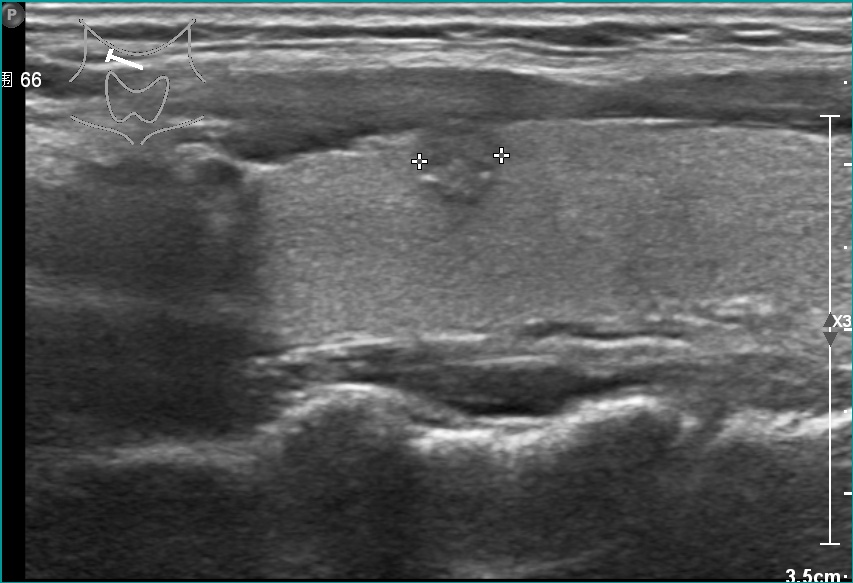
Neck ultrasound for thyroid disease.
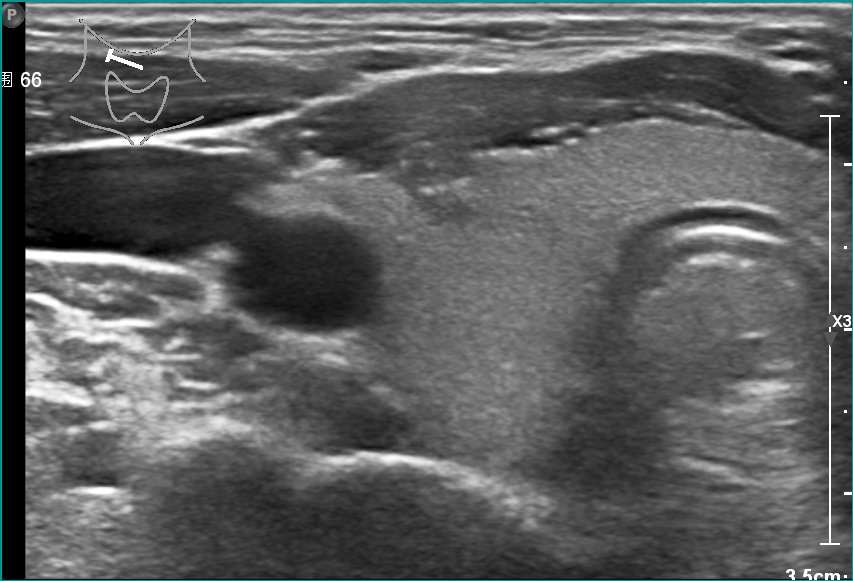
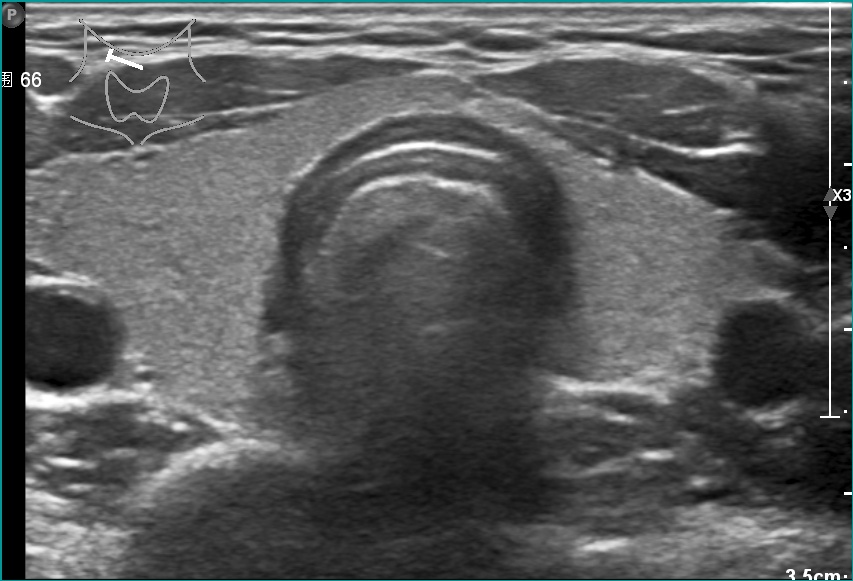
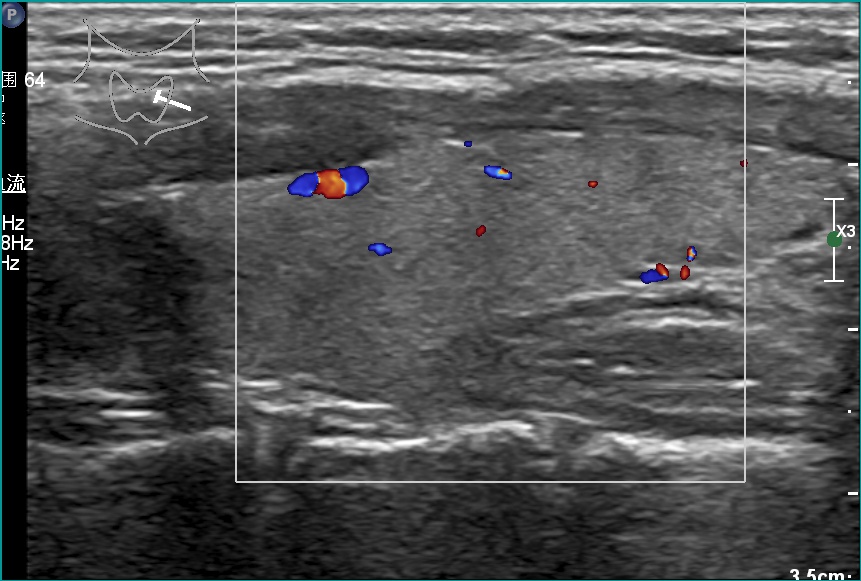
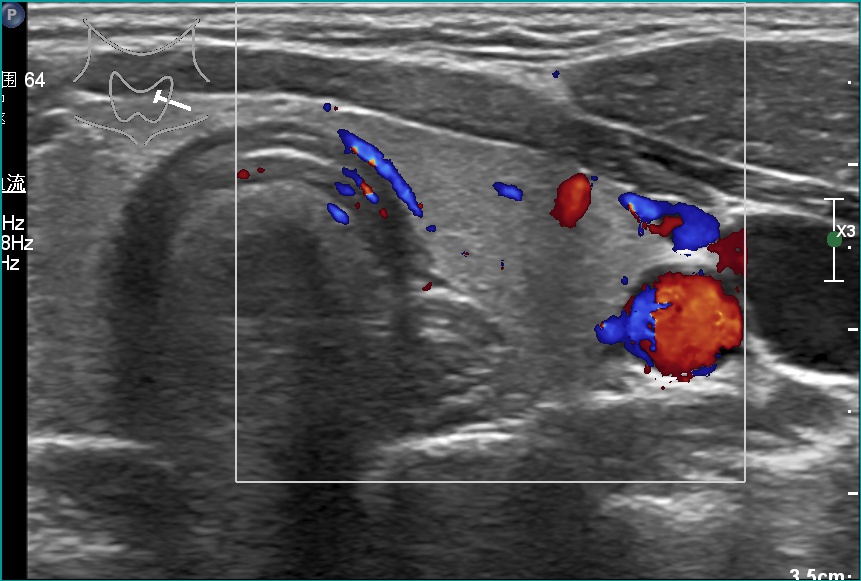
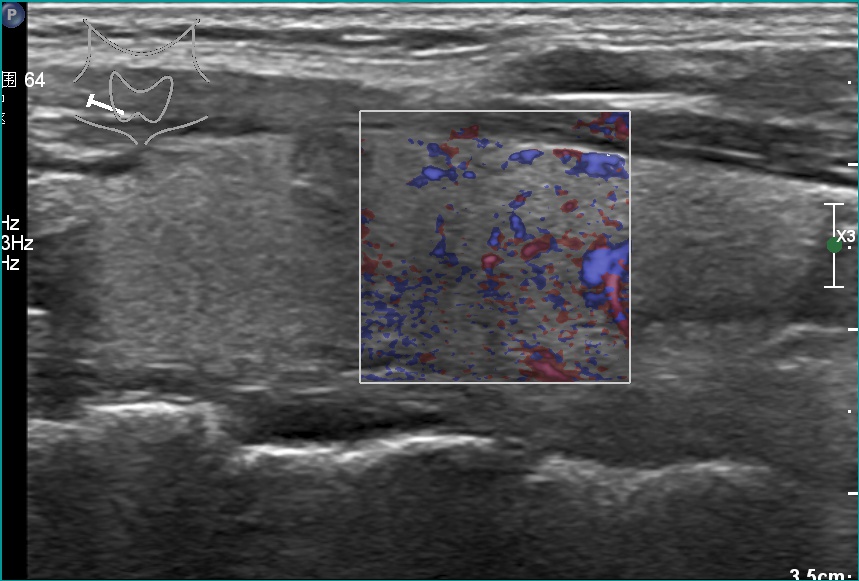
Grey-scale: images 1, 2 and 3. Colour flow Doppler: images 4 and 5. Doppler: image 6. Transverse: images 2, 3 and 5. Longitudinal: image 6. Calipers on image 1.
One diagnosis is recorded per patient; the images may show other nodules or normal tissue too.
The thyroid tissue removed at surgery was malignant on histology.